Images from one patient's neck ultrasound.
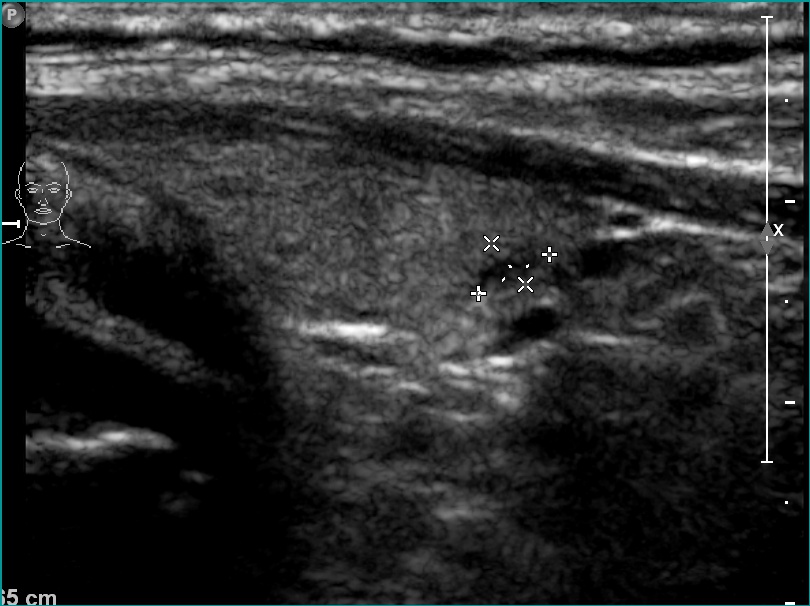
Image 1: Grey-scale, with calipers.
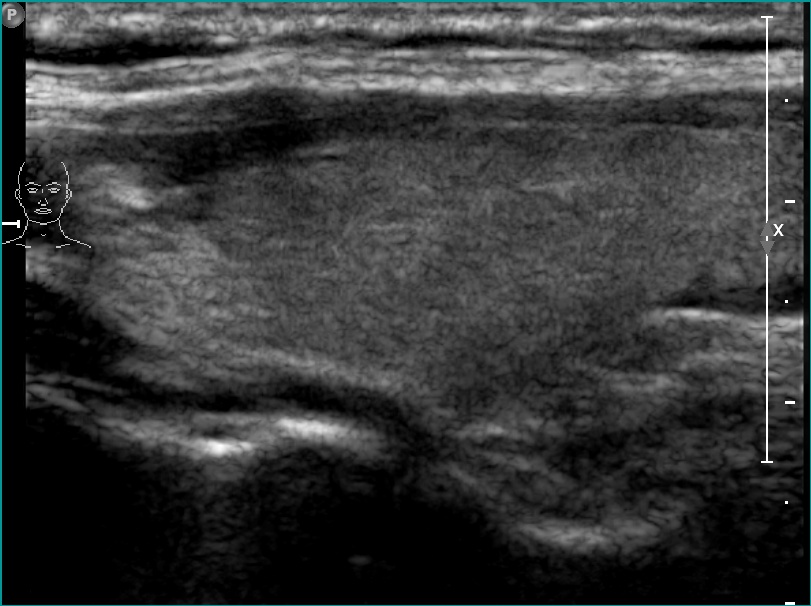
Image 2: Grey-scale.
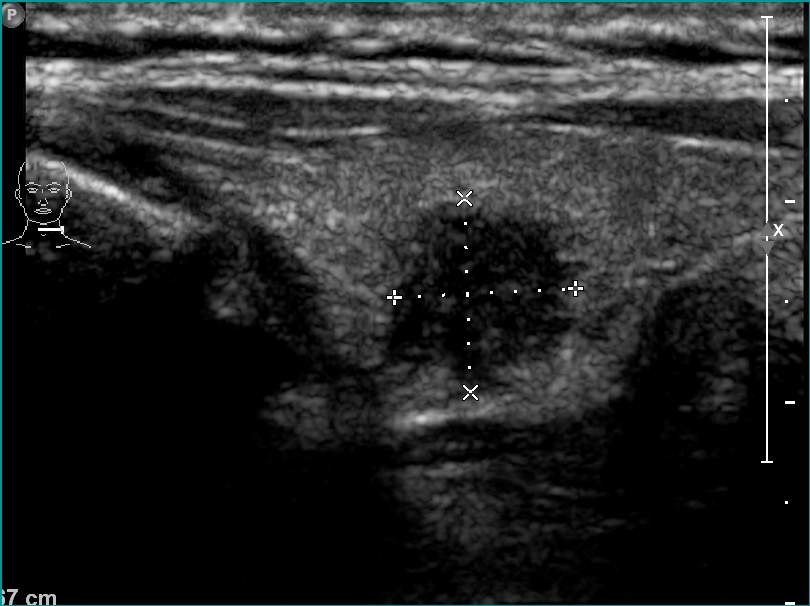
Image 3: Grey-scale, transverse, with calipers.
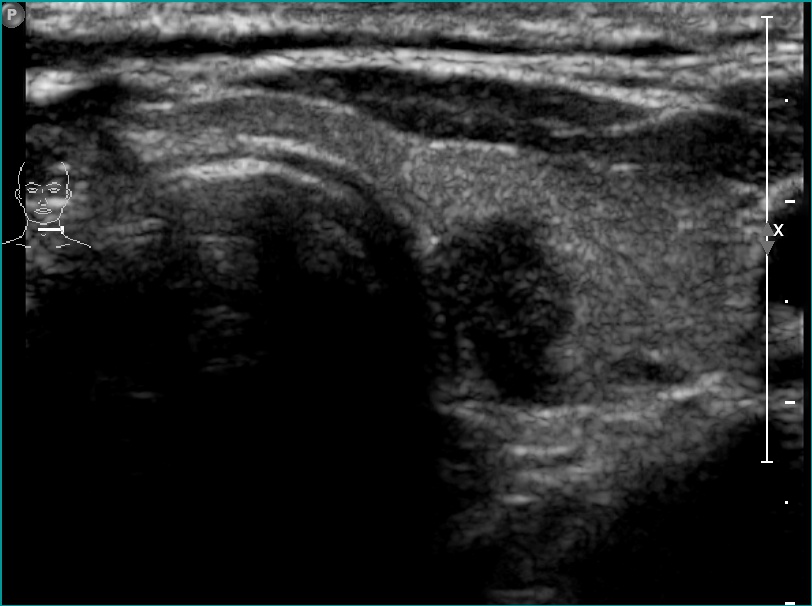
Image 4: Grey-scale, transverse.
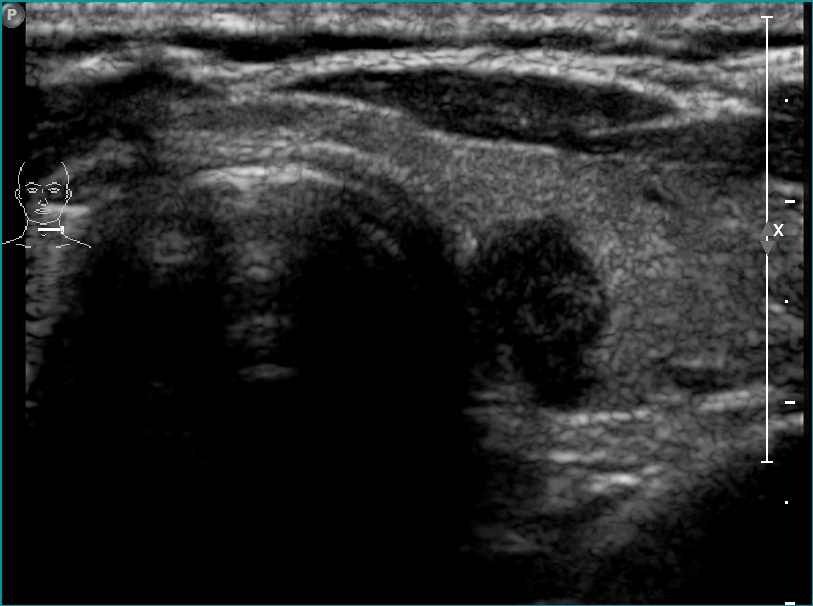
Image 5: Grey-scale, transverse.
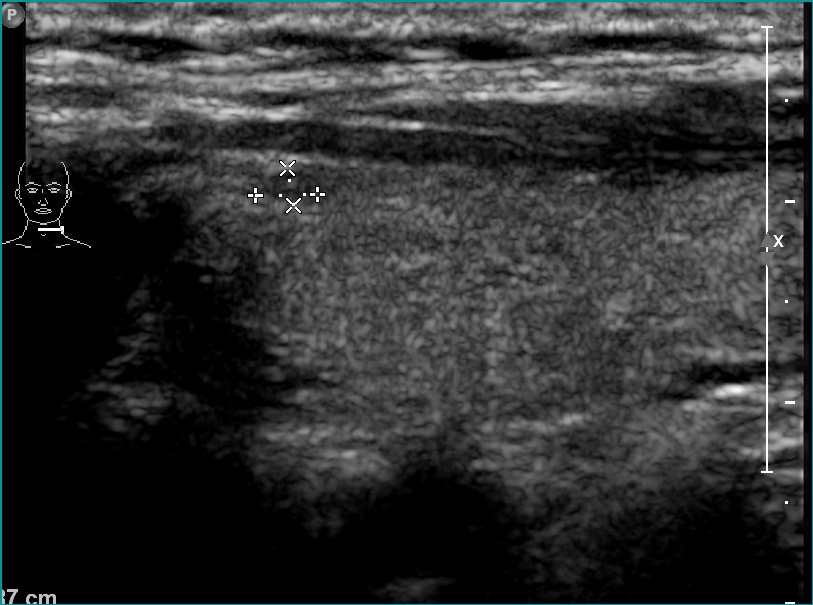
Image 6: Grey-scale, transverse, with calipers.
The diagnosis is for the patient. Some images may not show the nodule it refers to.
Surgical histology: malignant.